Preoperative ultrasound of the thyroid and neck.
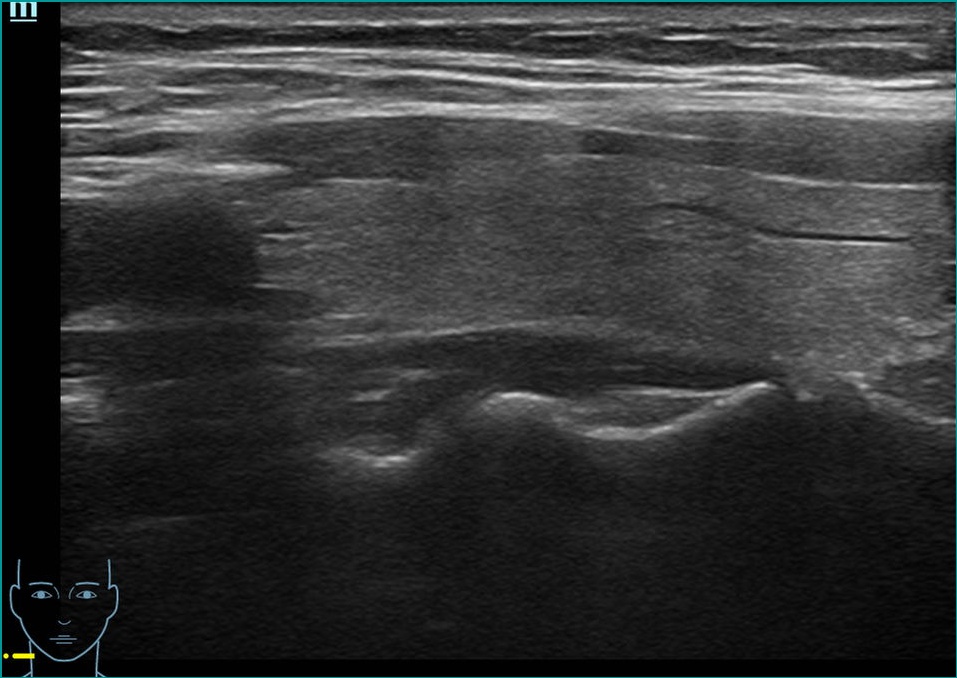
Image 1: Grey-scale.
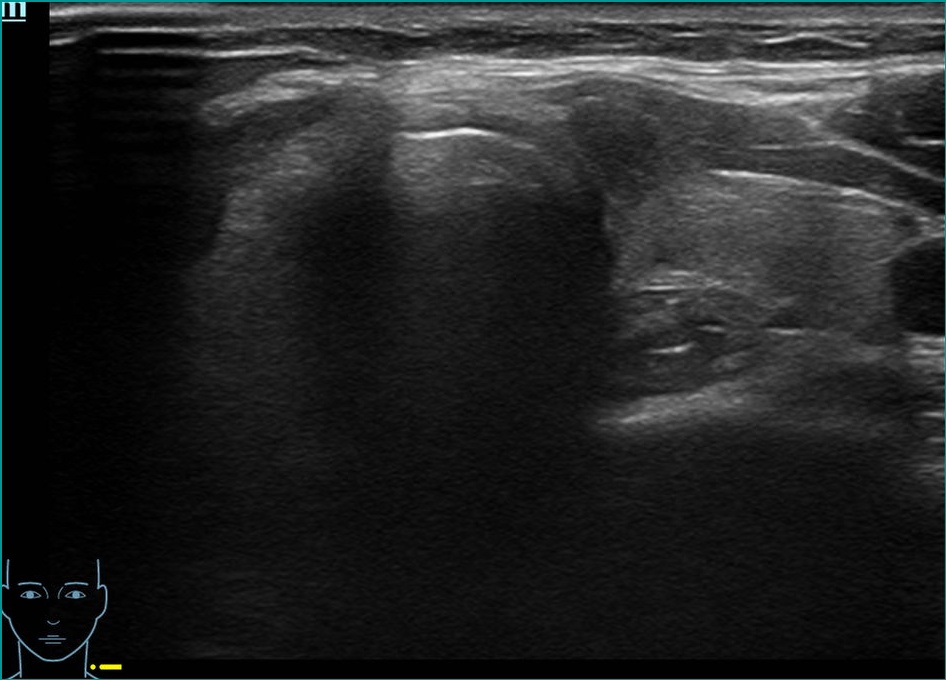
Image 2: Grey-scale, transverse.
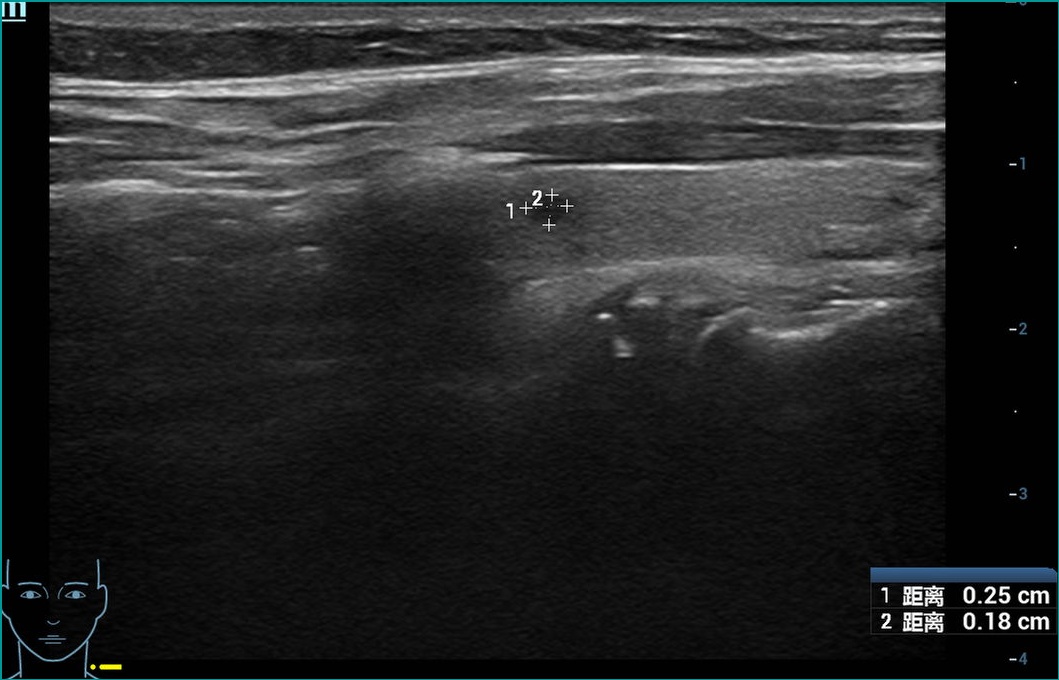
Image 3: Grey-scale, with calipers.
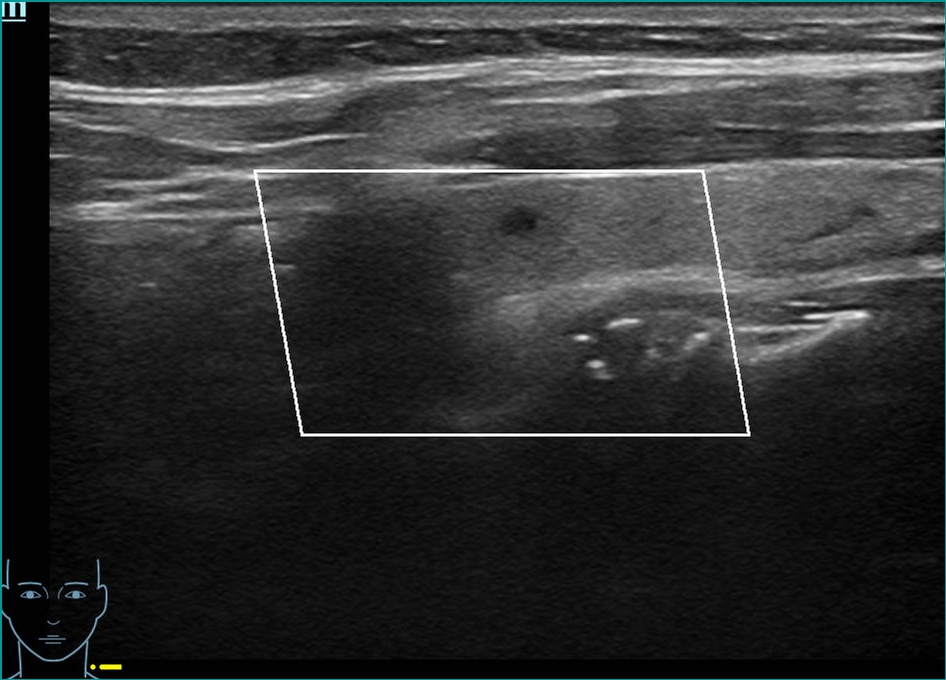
Image 4: Doppler.
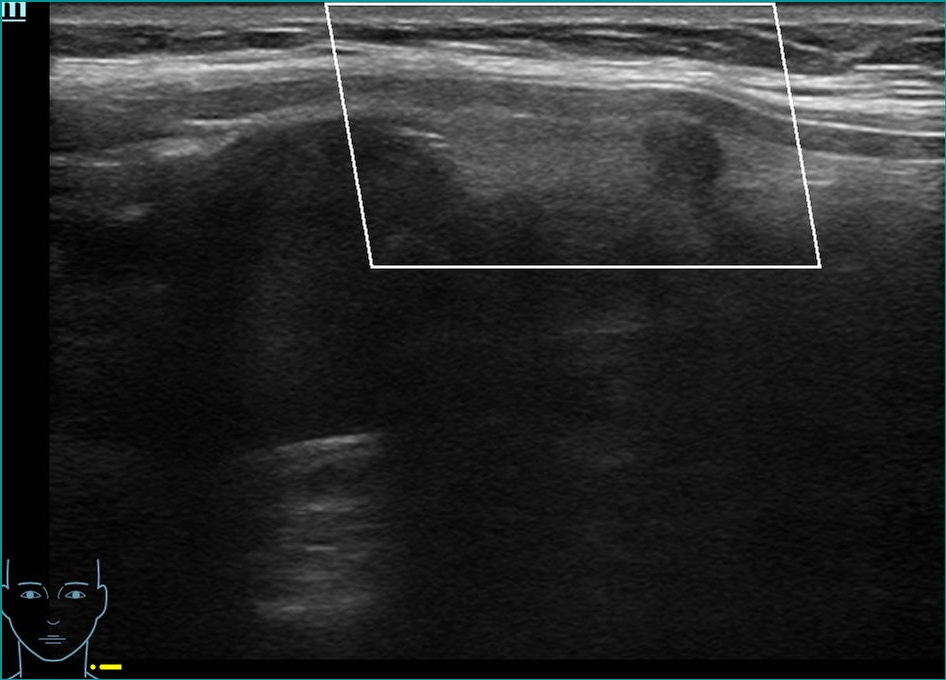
Image 5: Doppler, transverse.
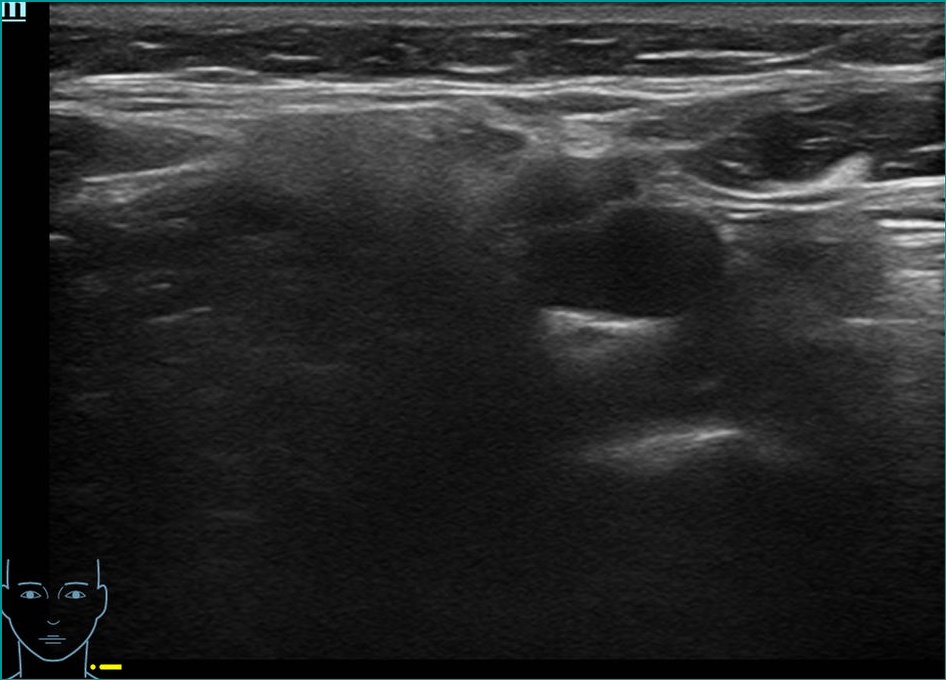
Image 6: Grey-scale, transverse.
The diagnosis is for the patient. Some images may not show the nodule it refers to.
Pathology after thyroid surgery: malignant.